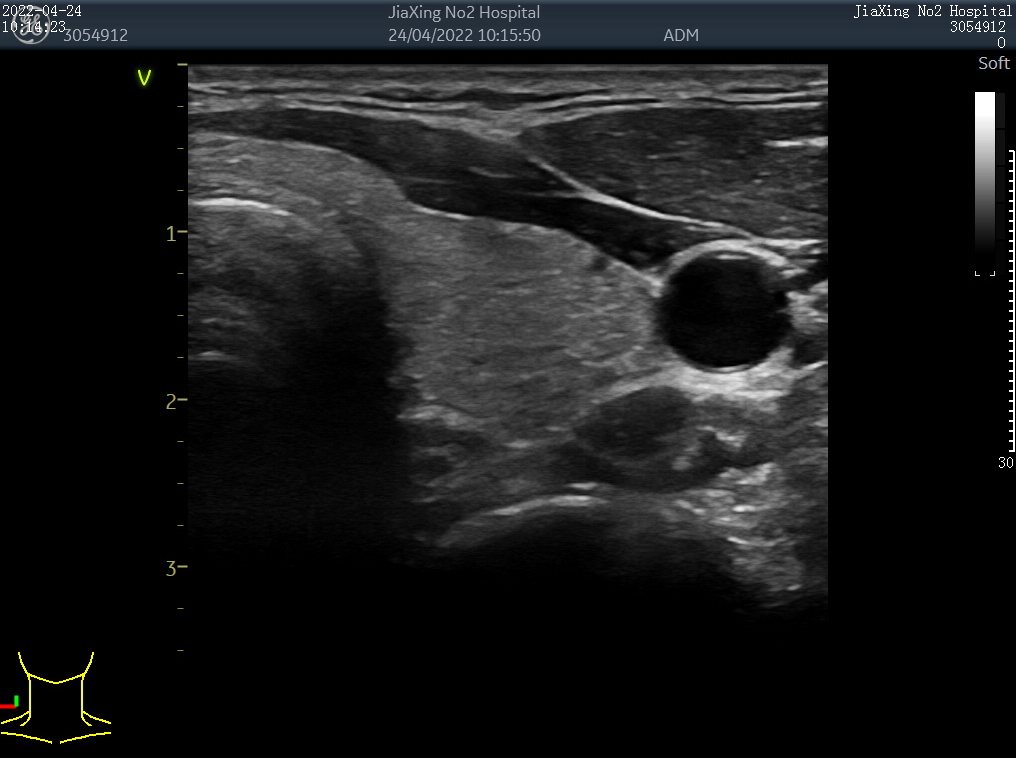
Thyroid and neck sonography.
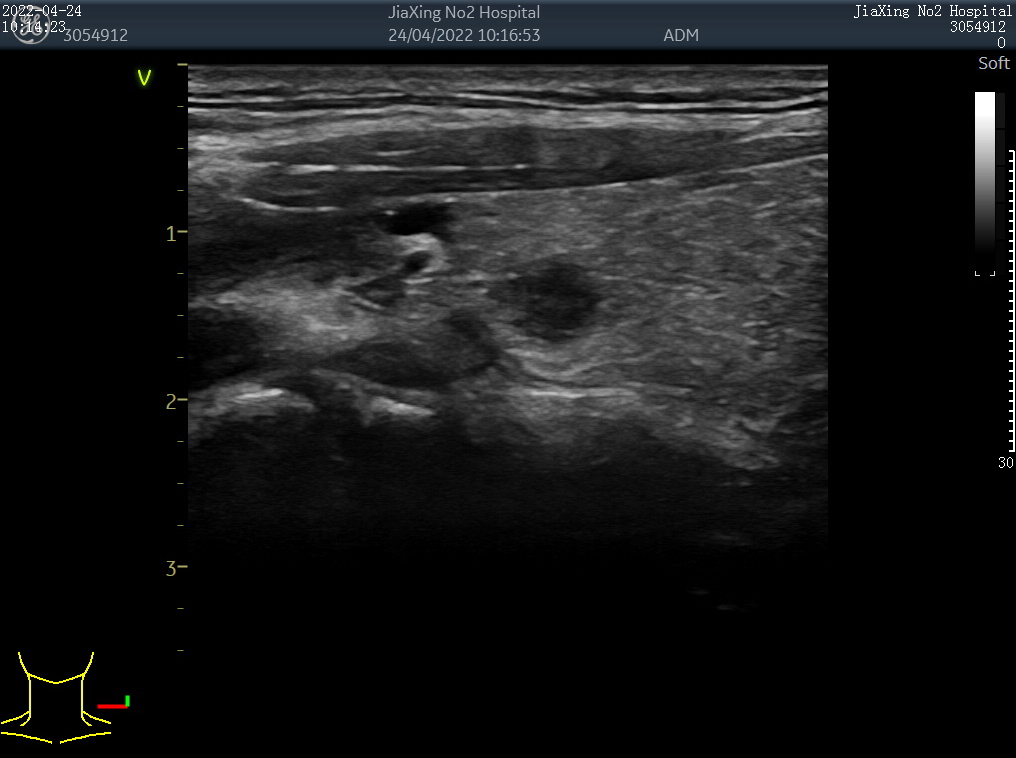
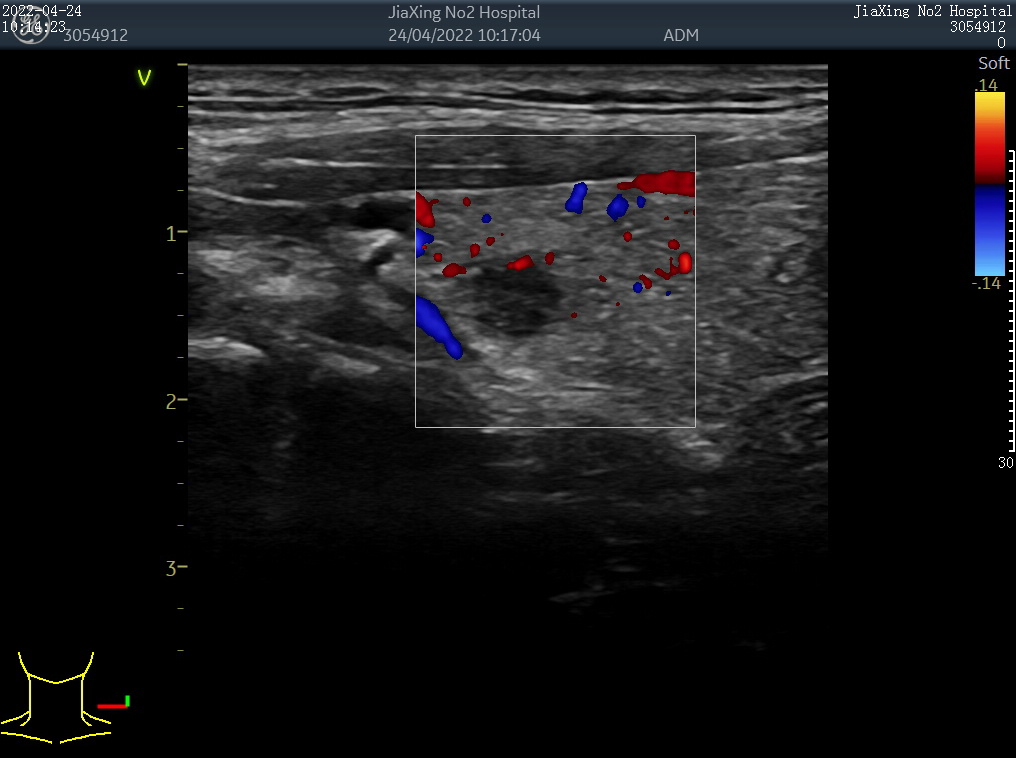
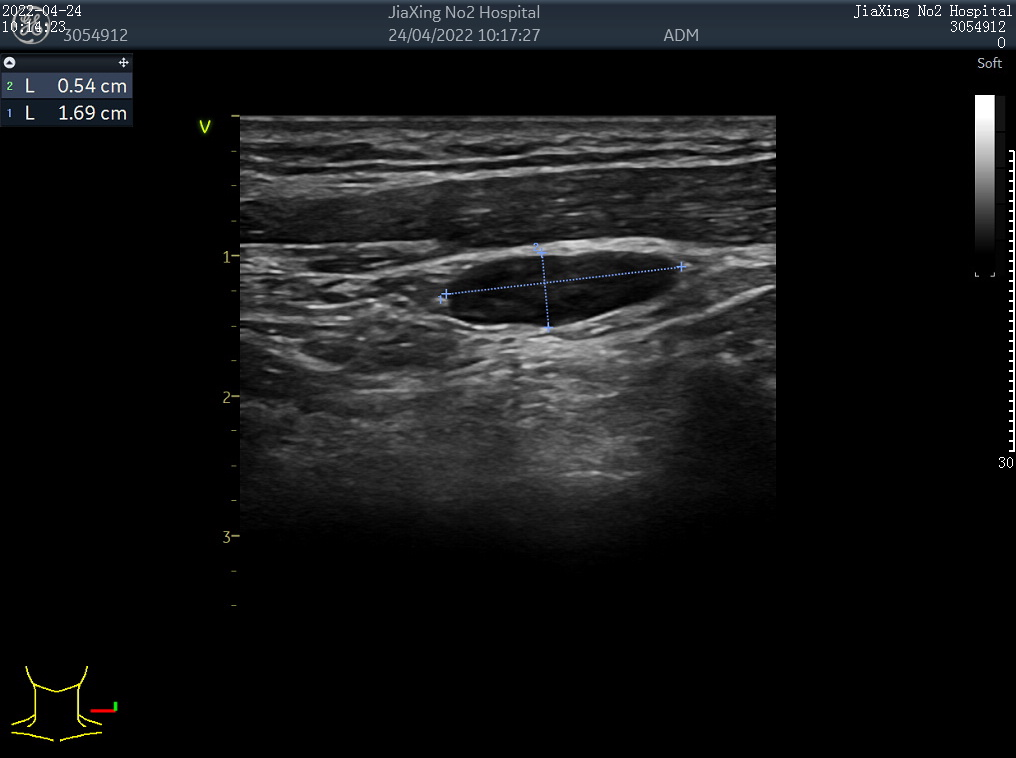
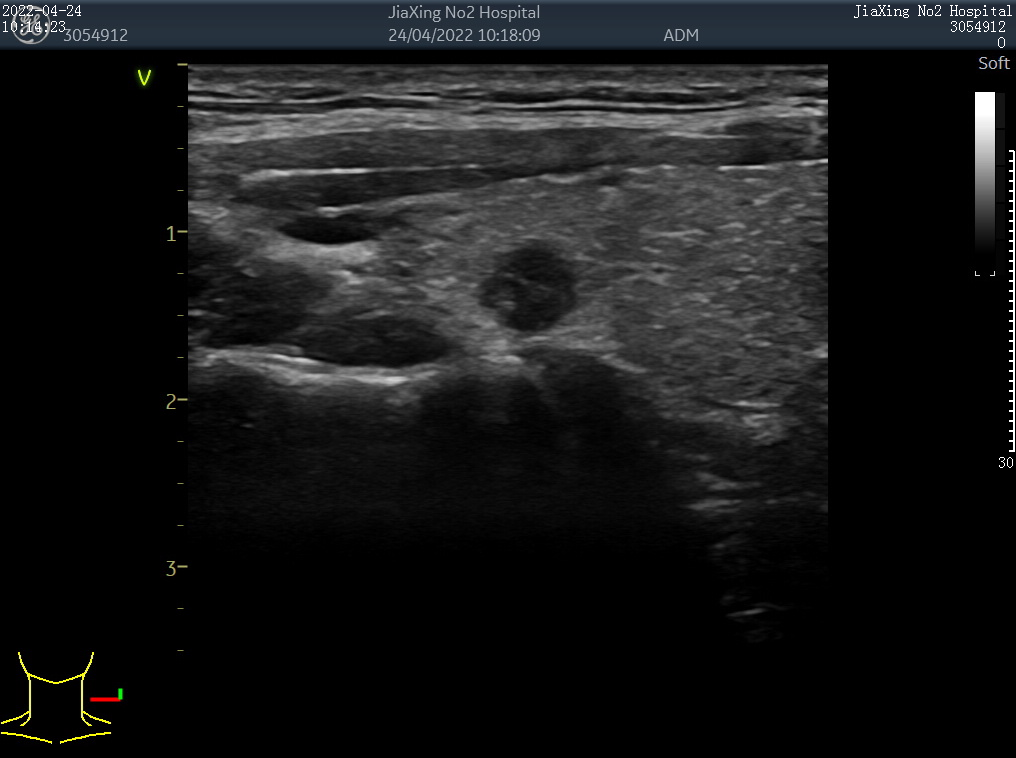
B-mode: images 1, 2, 4 and 5. Colour Doppler: image 3. Transverse: image 1. Calipers are placed on image 4.
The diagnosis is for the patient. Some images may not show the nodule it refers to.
Pathology after thyroid surgery: malignant.